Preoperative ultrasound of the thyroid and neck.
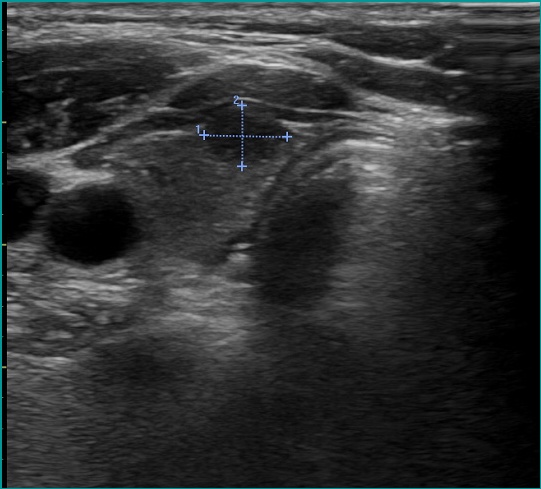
Image 1: B-mode, transverse, calipers placed.
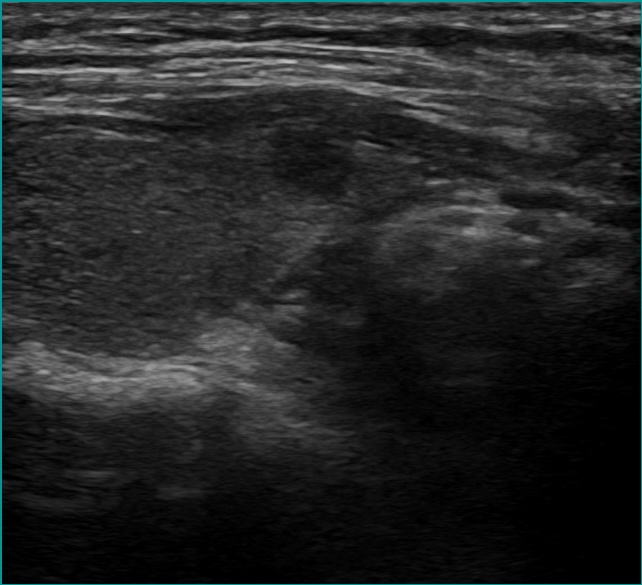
Image 2: B-mode.
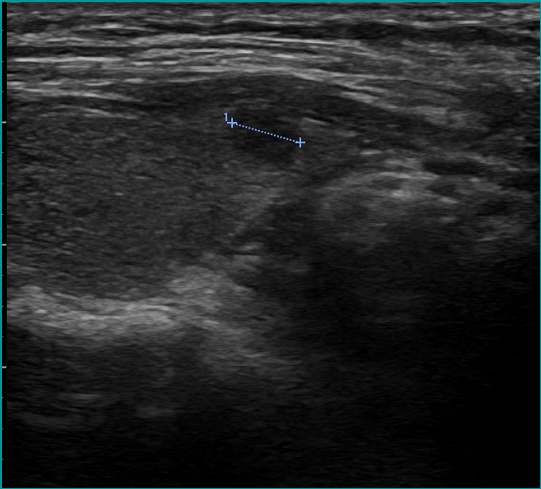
Image 3: B-mode, calipers placed.
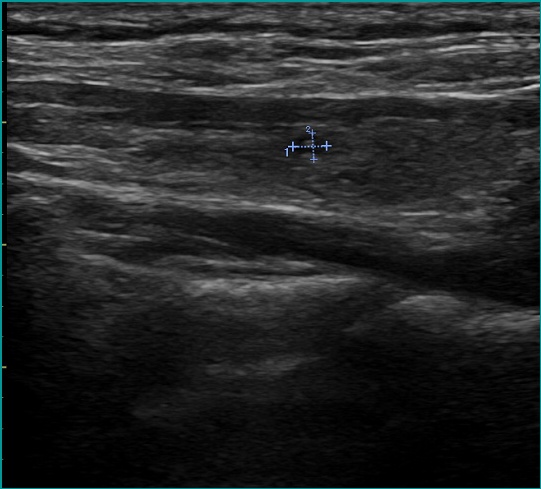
Image 4: B-mode, calipers placed.
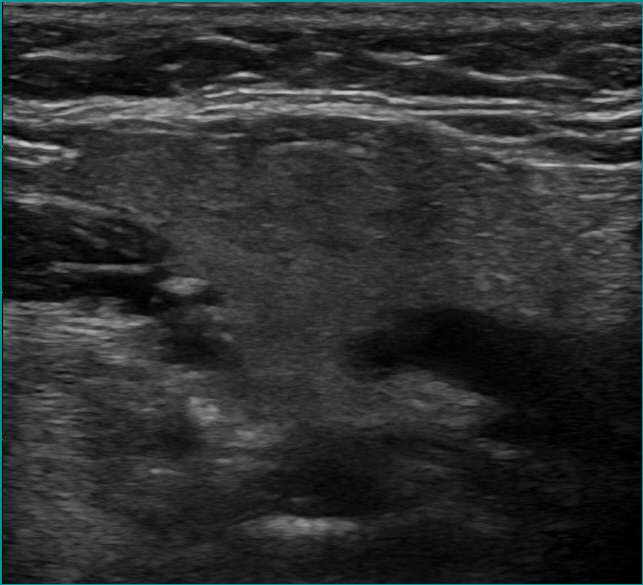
Image 5: B-mode.
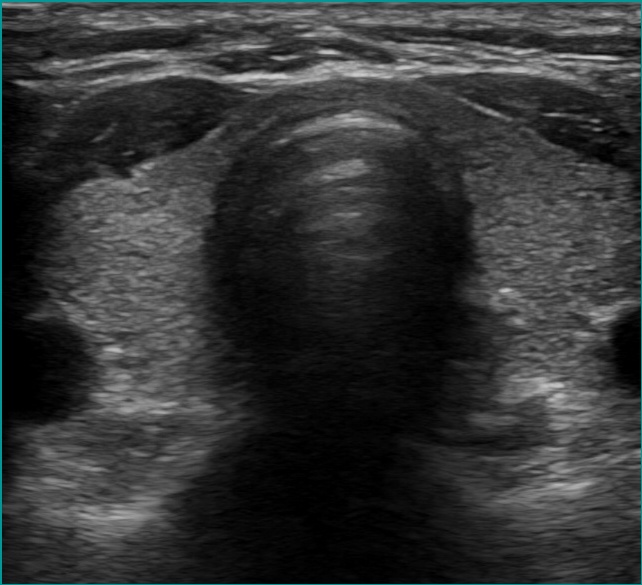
Image 6: B-mode, transverse.
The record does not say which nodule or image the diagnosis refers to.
Final histological diagnosis after thyroidectomy: malignant.